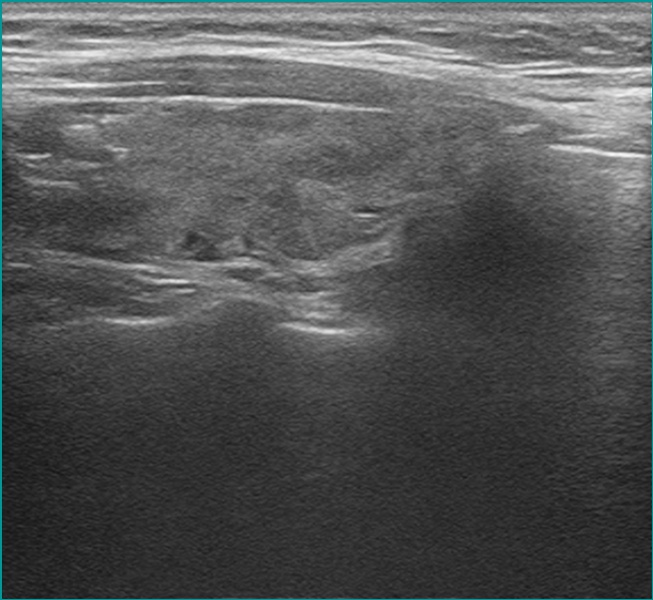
Neck ultrasound for thyroid disease.
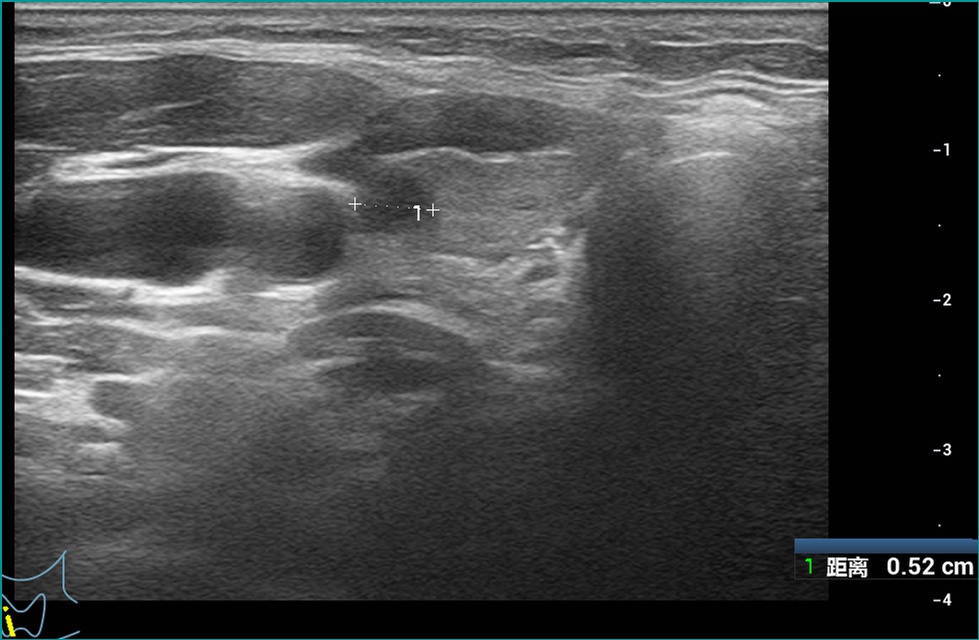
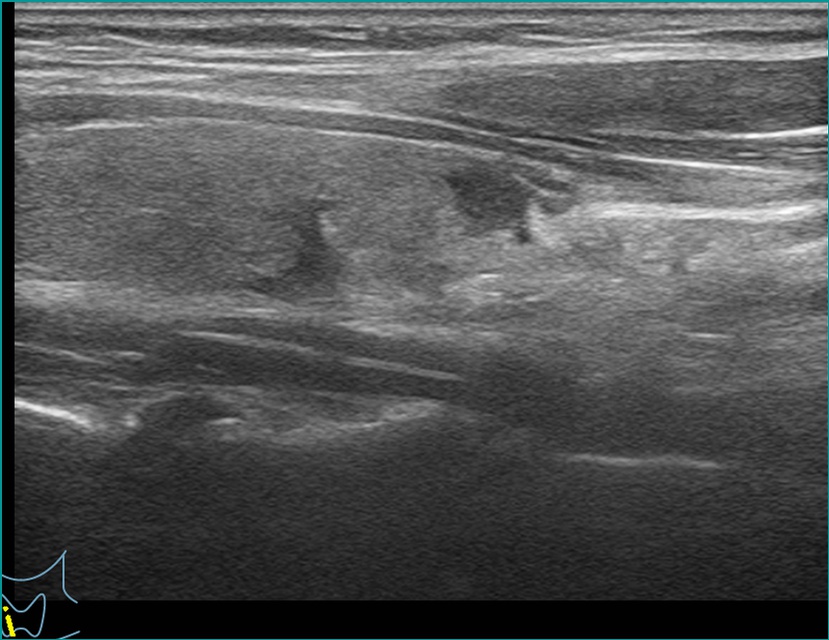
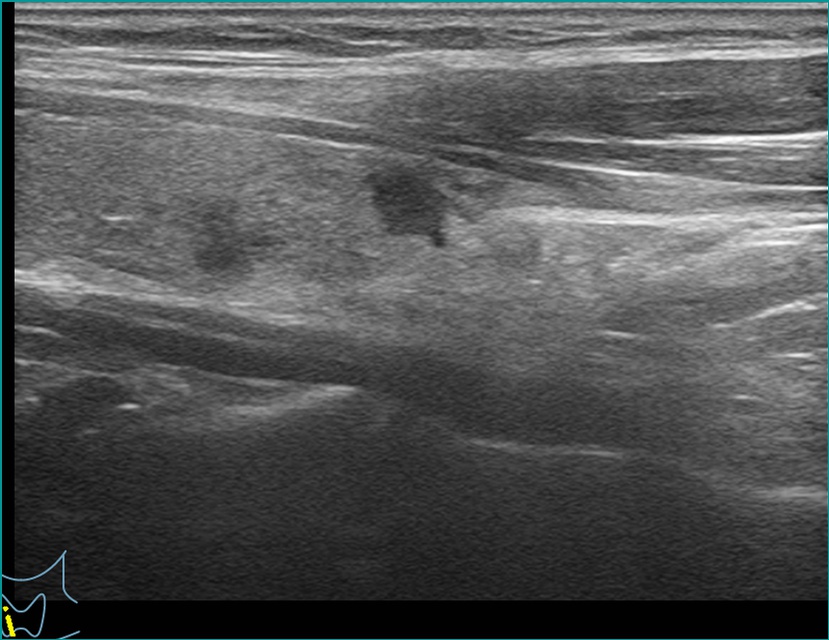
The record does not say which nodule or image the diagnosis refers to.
{"images": [{"image": 1, "mode": "B-mode", "plane": null, "calipers": false}, {"image": 2, "mode": "B-mode", "plane": null, "calipers": true}, {"image": 3, "mode": "B-mode", "plane": "longitudinal", "calipers": false}, {"image": 4, "mode": "B-mode", "plane": "longitudinal", "calipers": false}], "surgical_pathology": "malignant"}